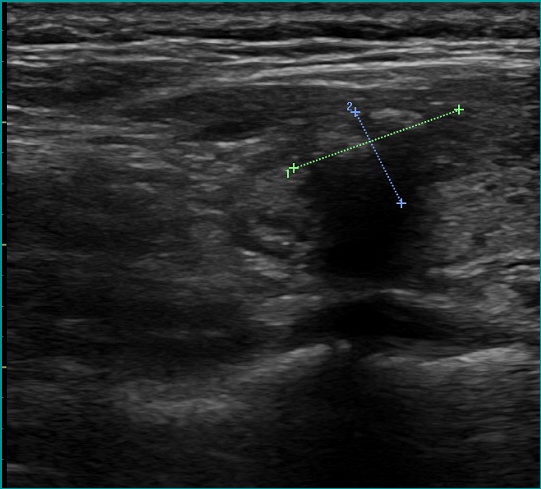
Ultrasound of the thyroid and neck.
Image 1: Grey-scale, with calipers.
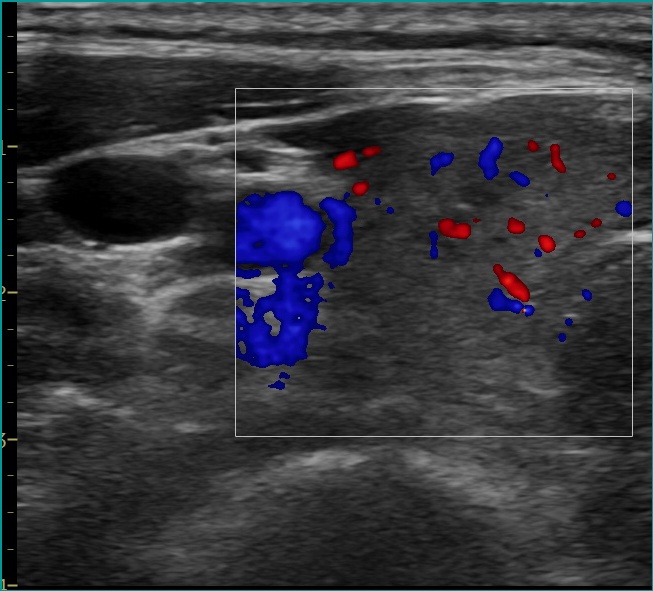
Image 2: Colour Doppler, transverse.
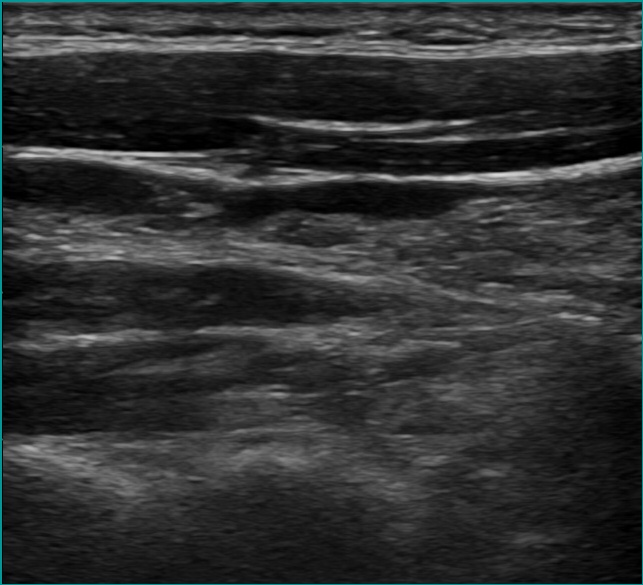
Image 3: Grey-scale.
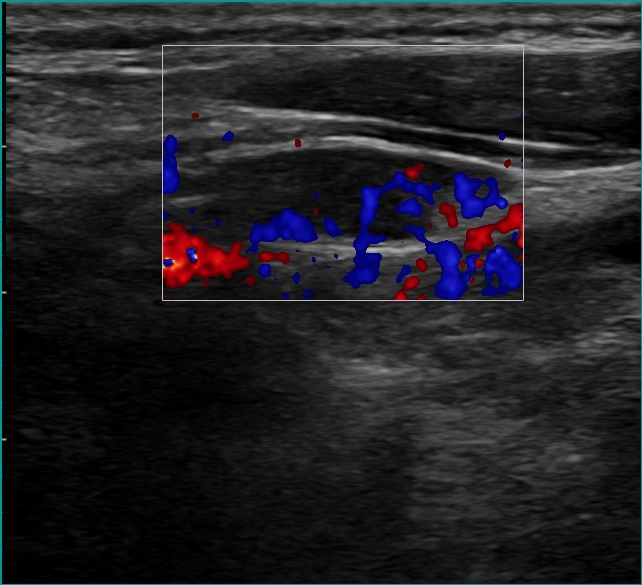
Image 4: Colour Doppler.
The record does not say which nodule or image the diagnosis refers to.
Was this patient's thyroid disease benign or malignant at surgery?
Malignant.